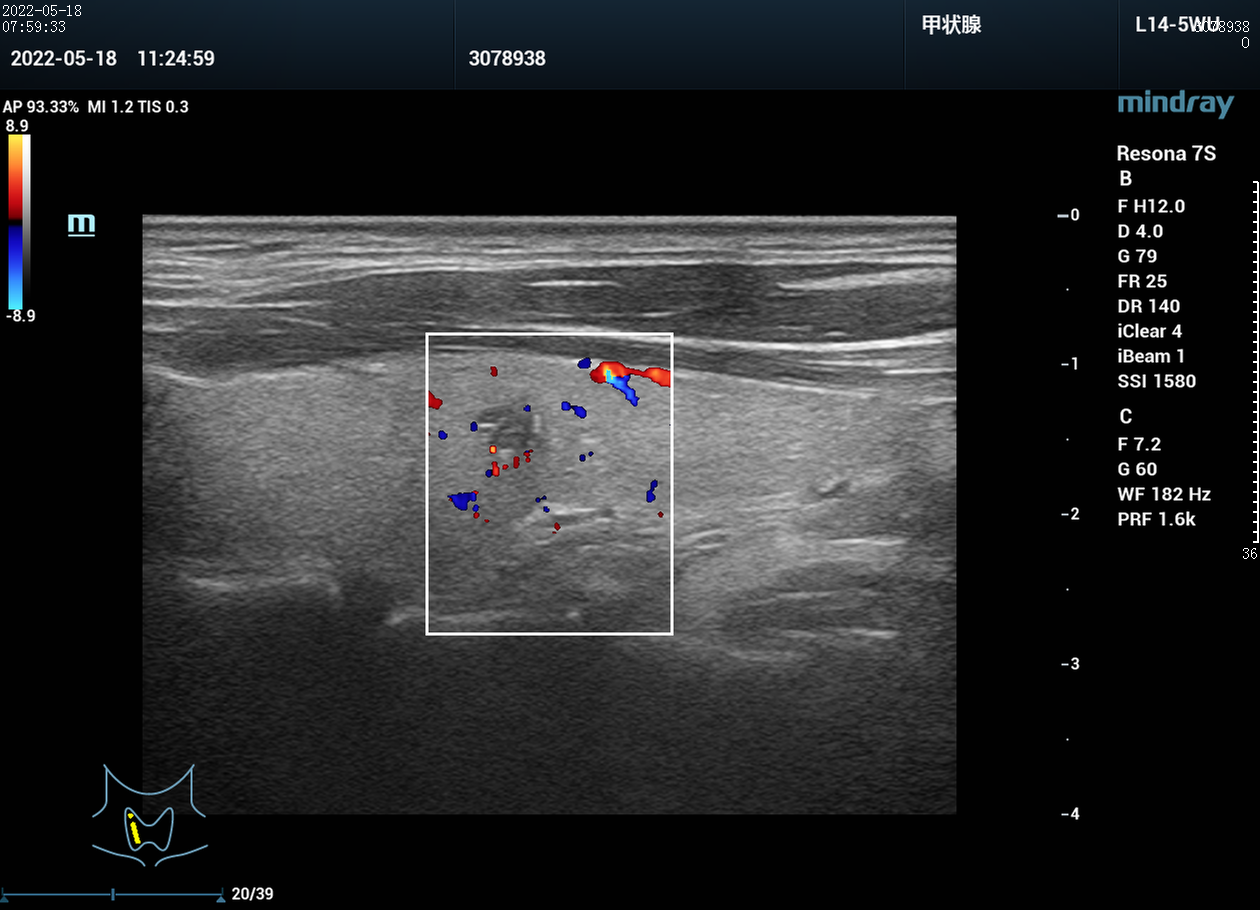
Thyroid and neck sonography.
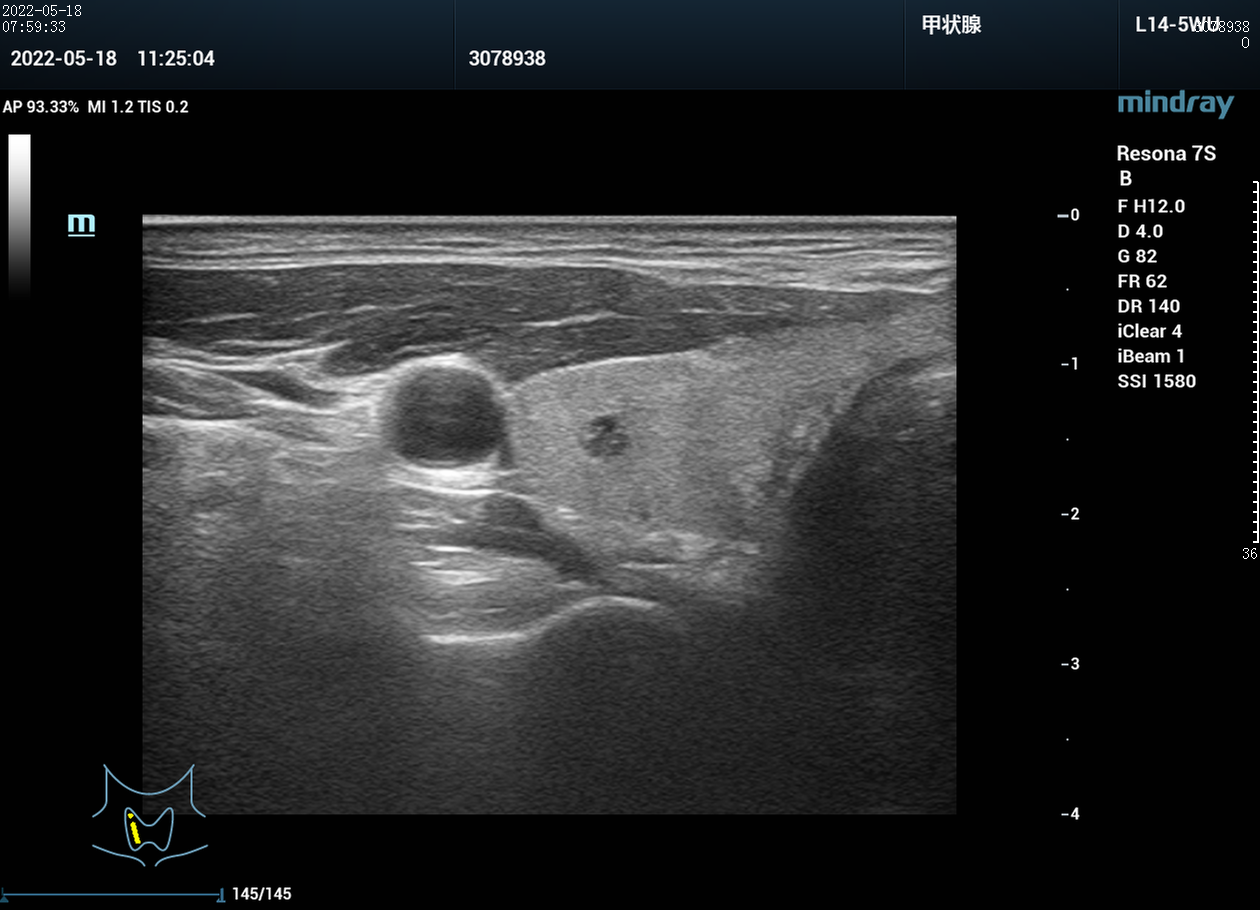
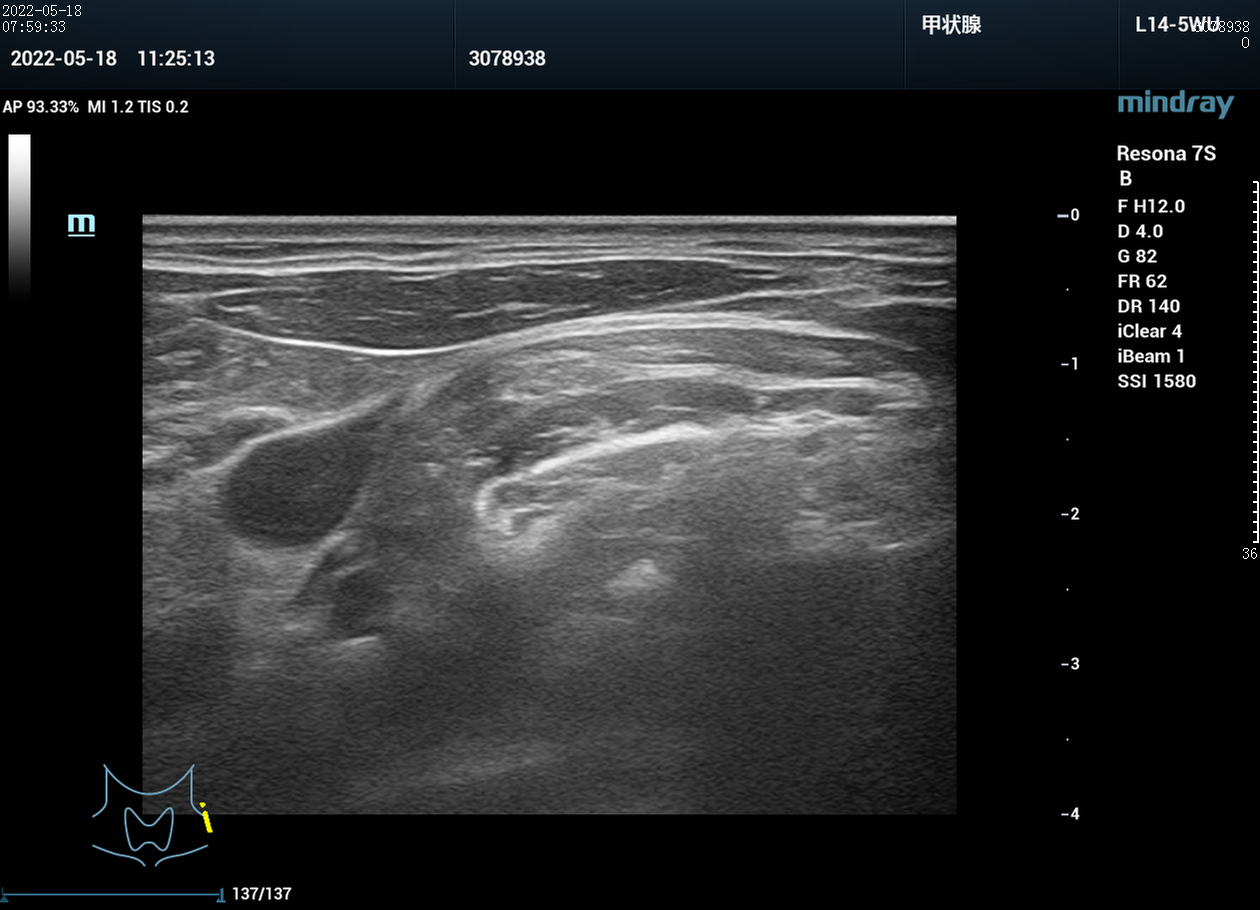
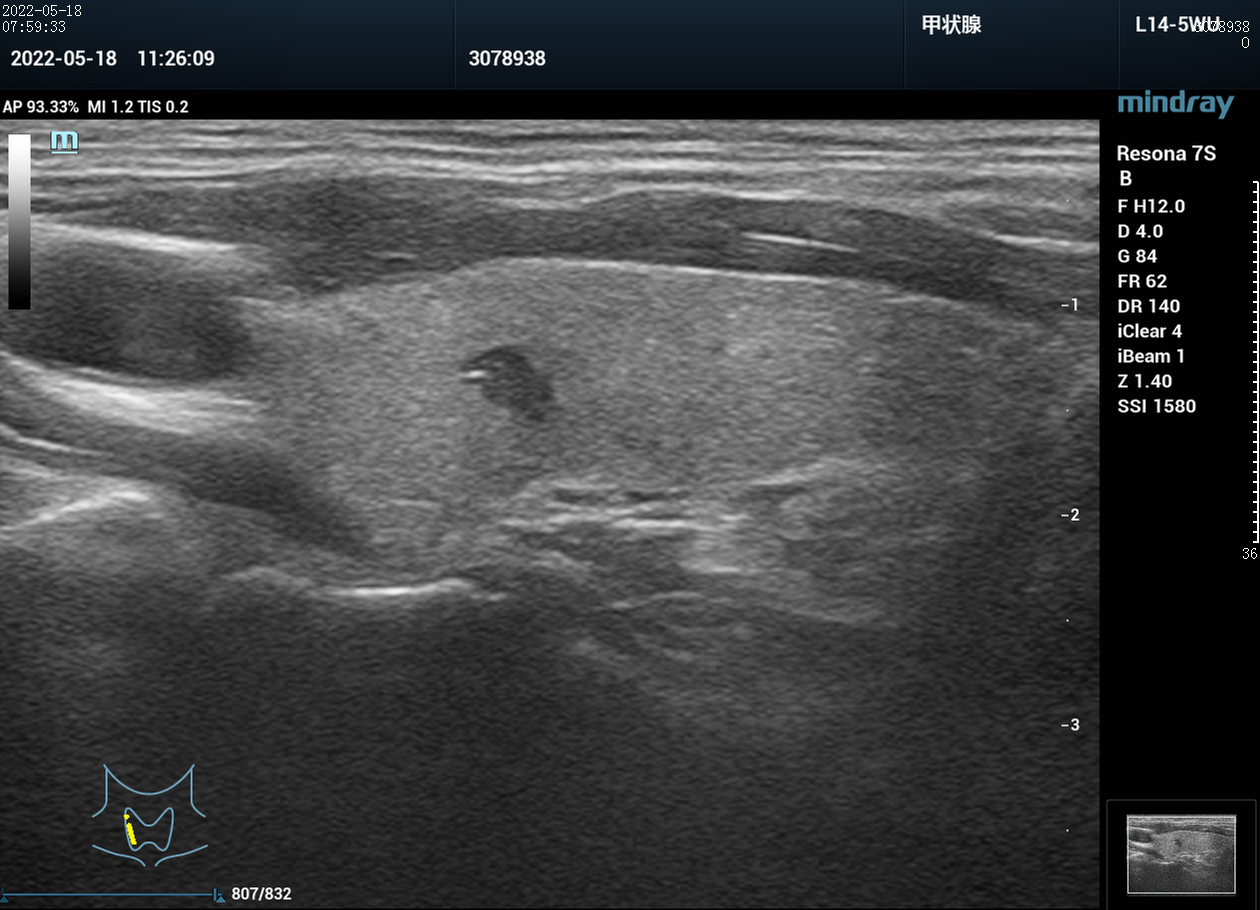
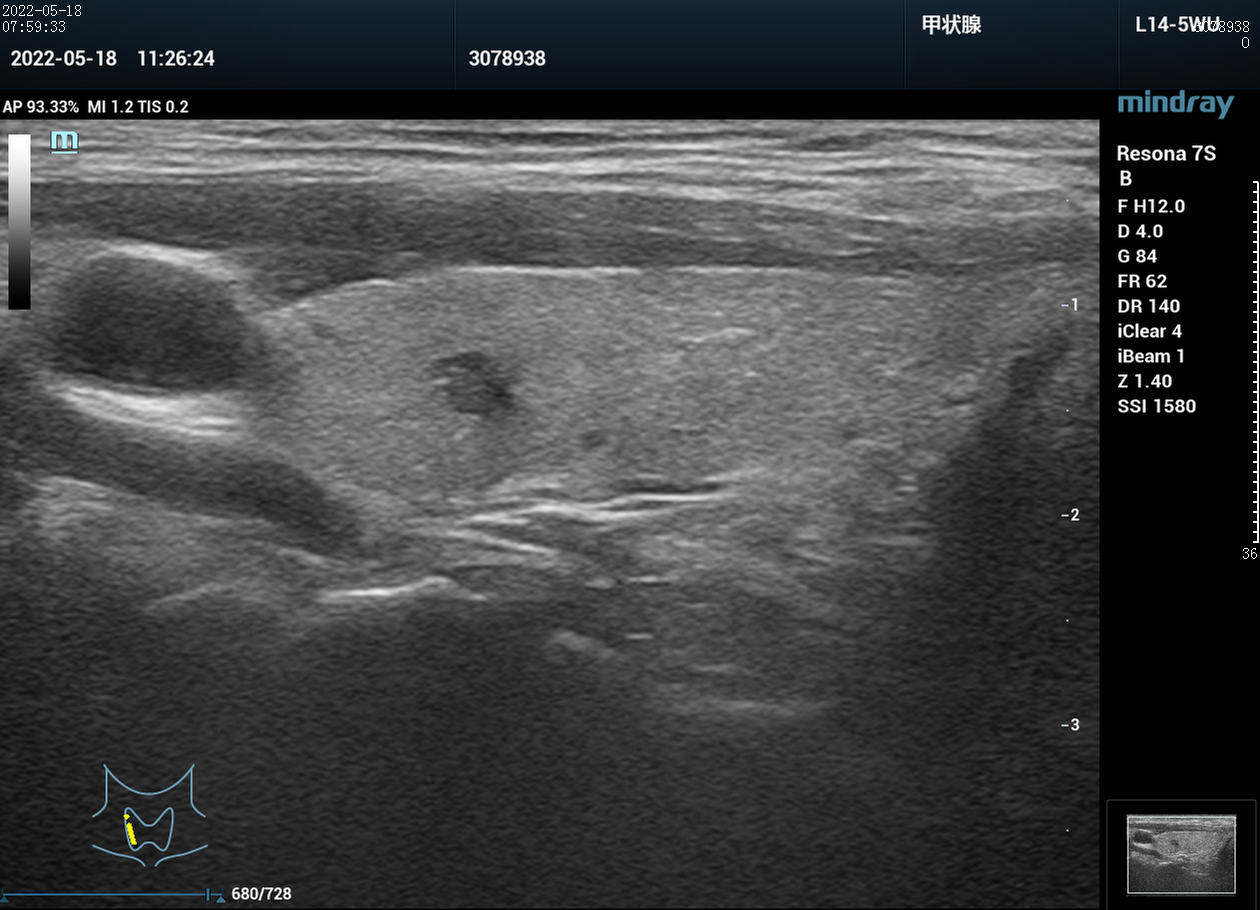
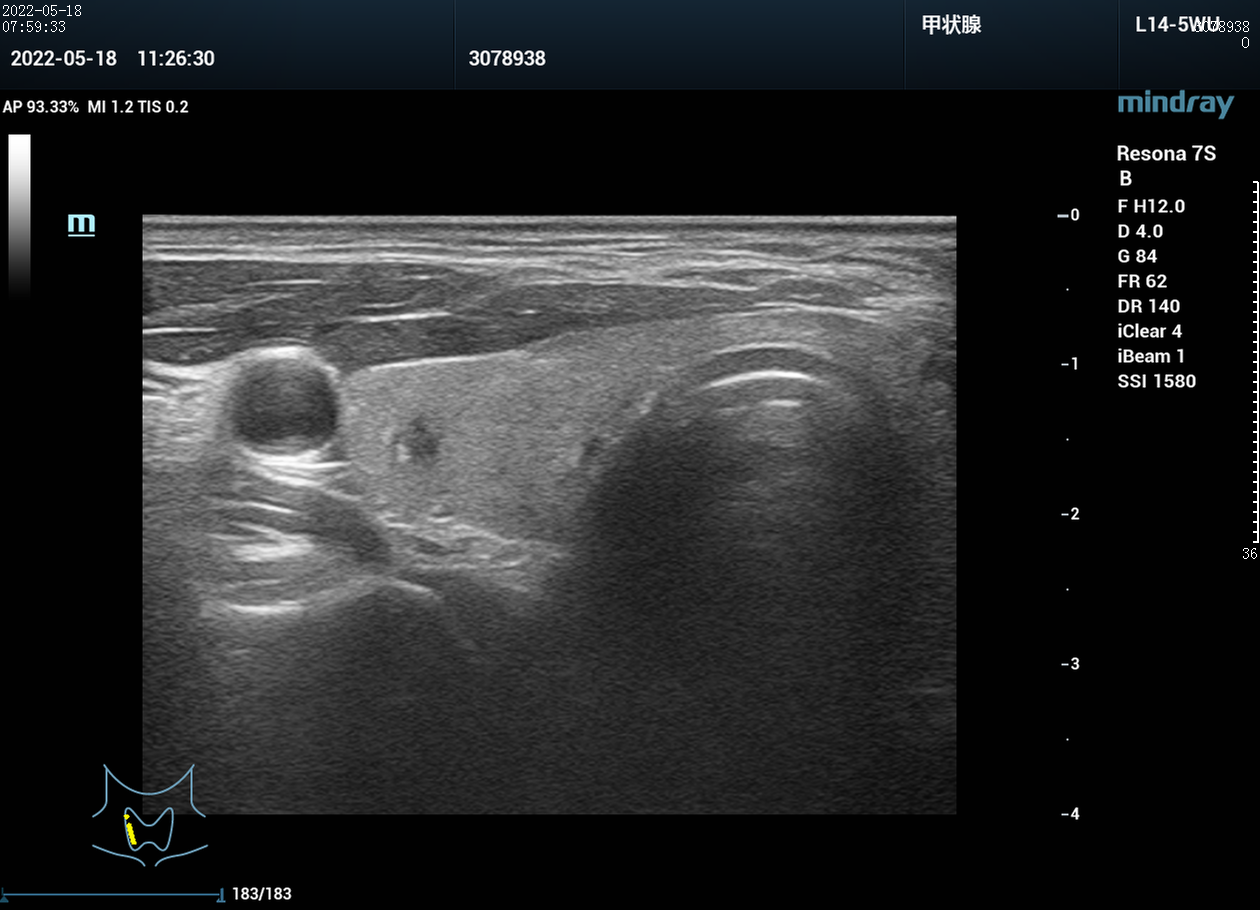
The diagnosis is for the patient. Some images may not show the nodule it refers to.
{"images": [{"image": 1, "mode": "colour Doppler", "plane": "longitudinal", "calipers": false}, {"image": 2, "mode": "B-mode", "plane": null, "calipers": false}, {"image": 3, "mode": "B-mode", "plane": null, "calipers": false}, {"image": 4, "mode": "B-mode", "plane": "longitudinal", "calipers": false}, {"image": 5, "mode": "B-mode", "plane": "longitudinal", "calipers": false}, {"image": 6, "mode": "B-mode", "plane": null, "calipers": false}], "surgical_pathology": "benign"}